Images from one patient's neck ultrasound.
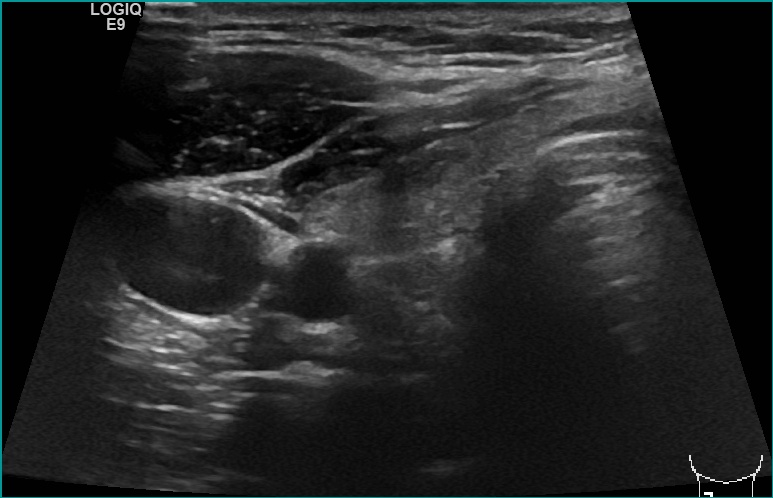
Image 1: B-mode, transverse.
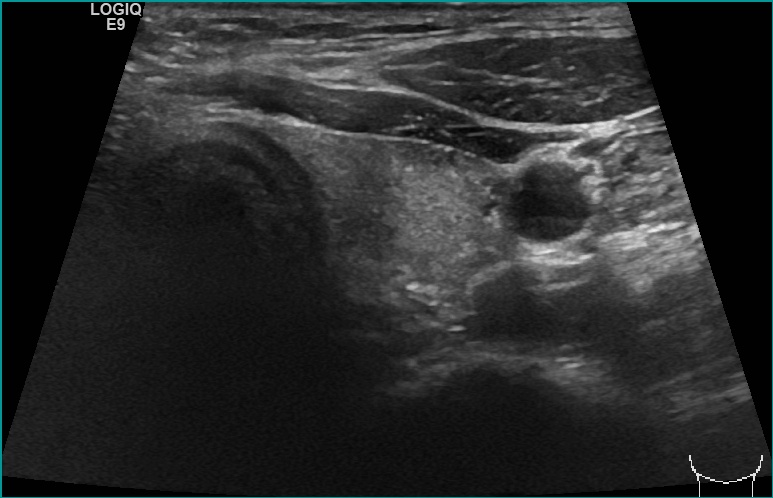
Image 2: B-mode, transverse.
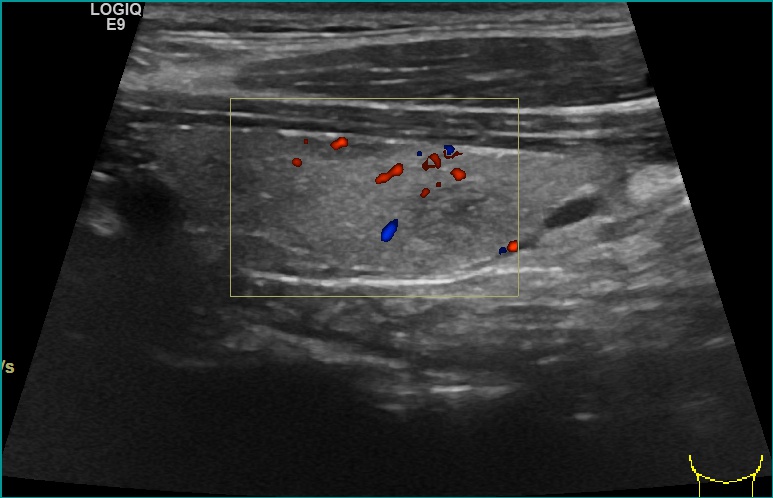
Image 3: Colour Doppler, longitudinal.
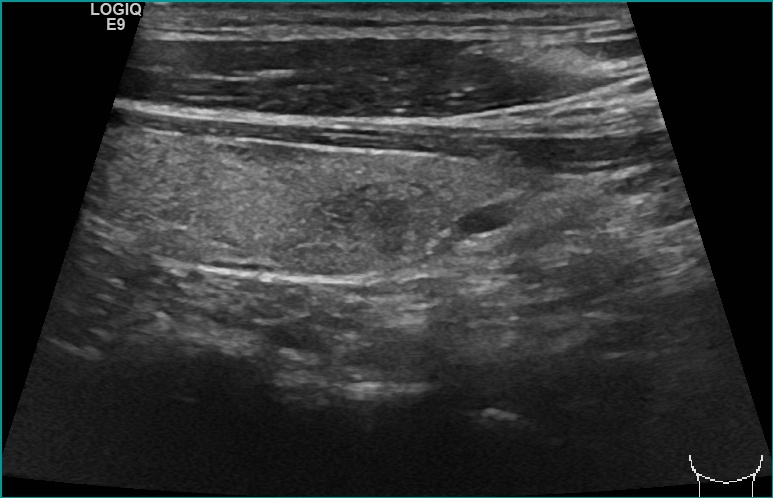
Image 4: B-mode.
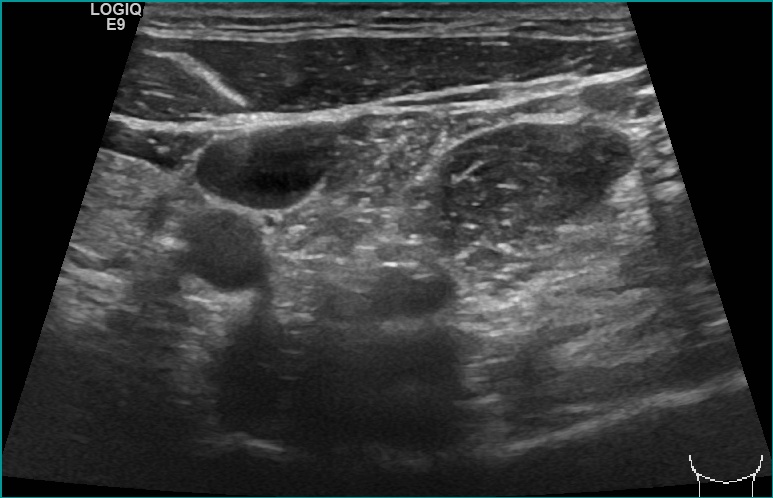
Image 5: B-mode.
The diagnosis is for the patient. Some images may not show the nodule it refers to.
Pathology after thyroid surgery: malignant.